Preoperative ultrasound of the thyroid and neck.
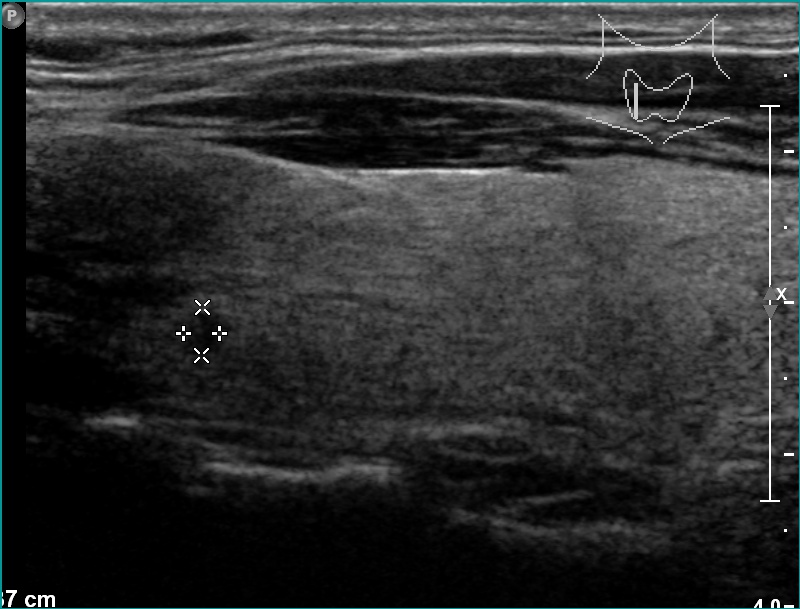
Image 1: B-mode, longitudinal, calipers placed.
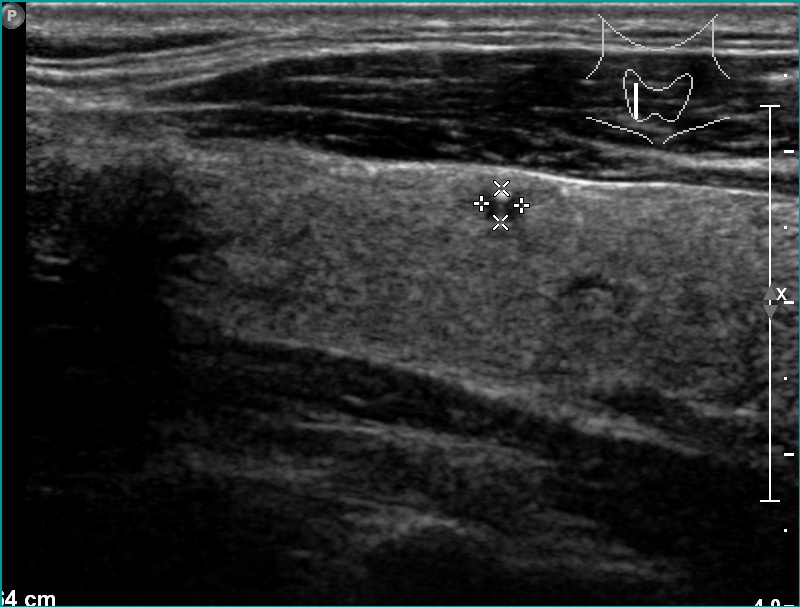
Image 2: B-mode, longitudinal, calipers placed.
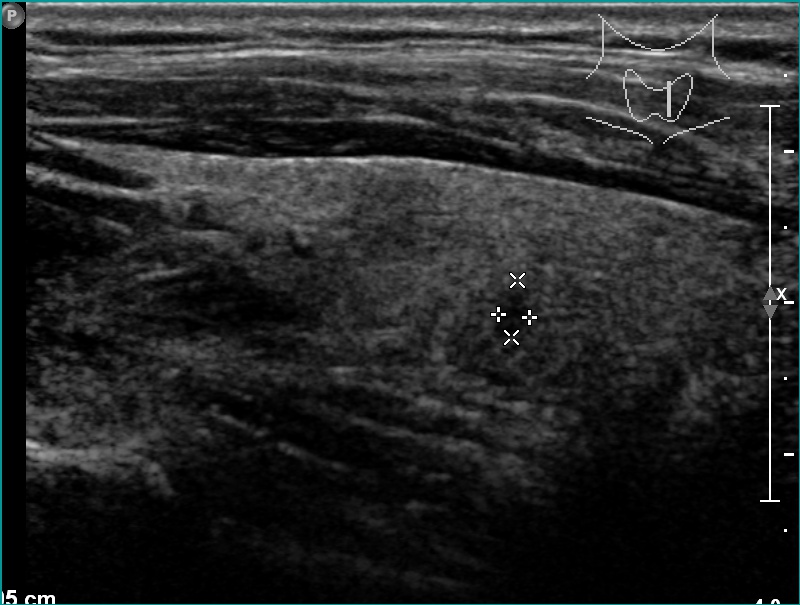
Image 3: B-mode, longitudinal, calipers placed.
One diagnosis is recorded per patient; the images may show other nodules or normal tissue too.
Postoperative pathology: malignant.